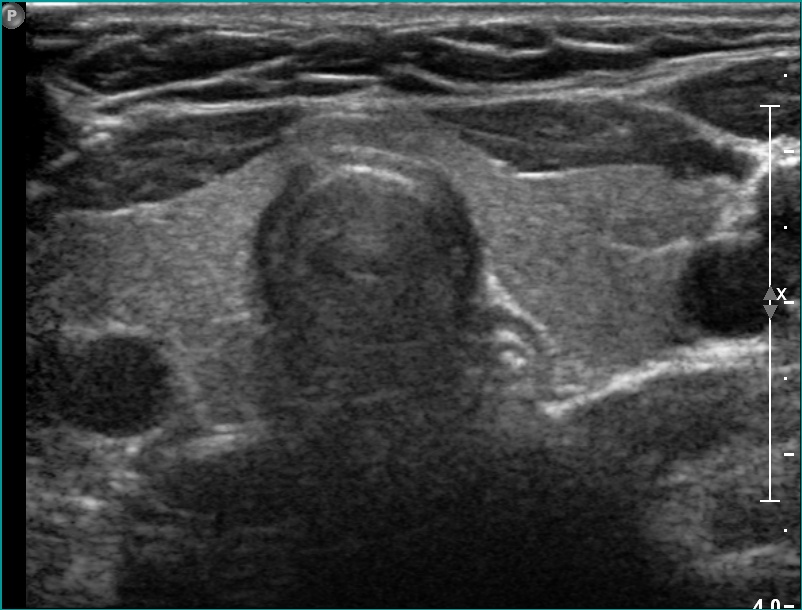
Ultrasound of the thyroid gland.
Image 1: B-mode, transverse.
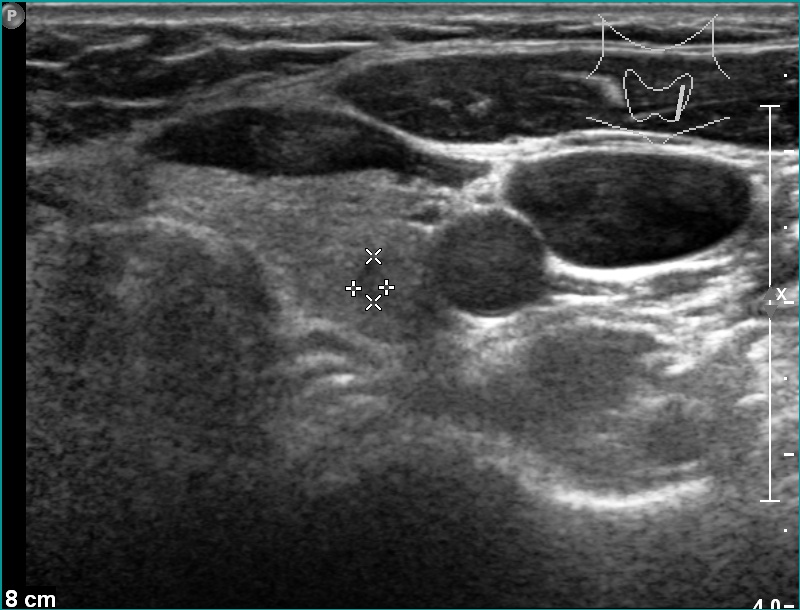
Image 2: B-mode, with calipers.
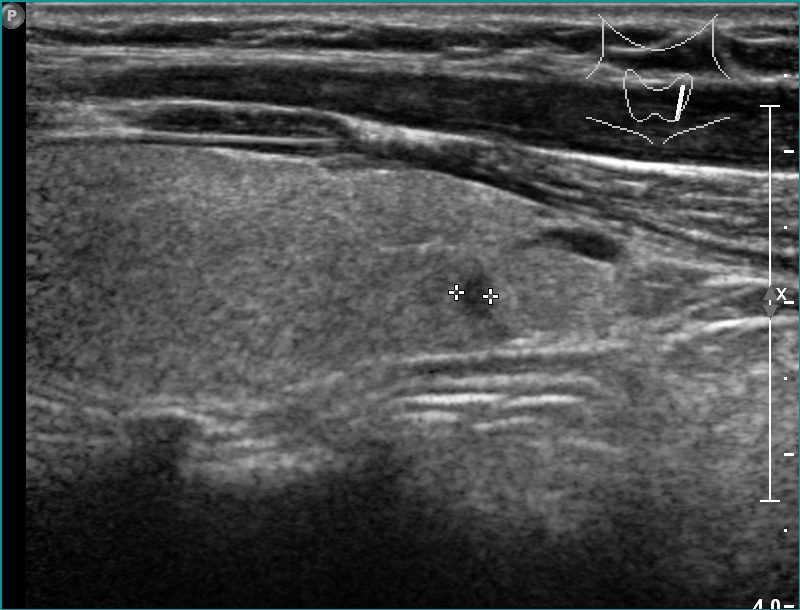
Image 3: B-mode, longitudinal, with calipers.
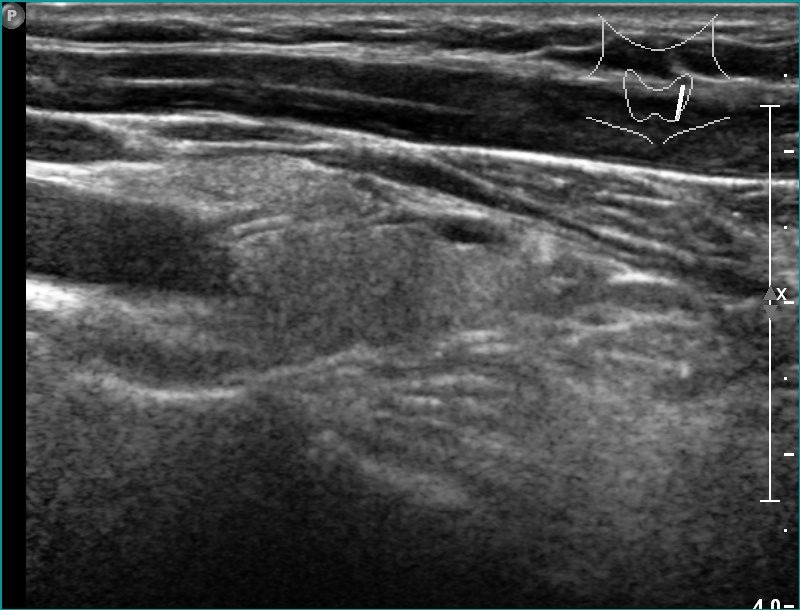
Image 4: B-mode, longitudinal.
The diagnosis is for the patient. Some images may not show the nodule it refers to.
Histology (surgical specimen): malignant.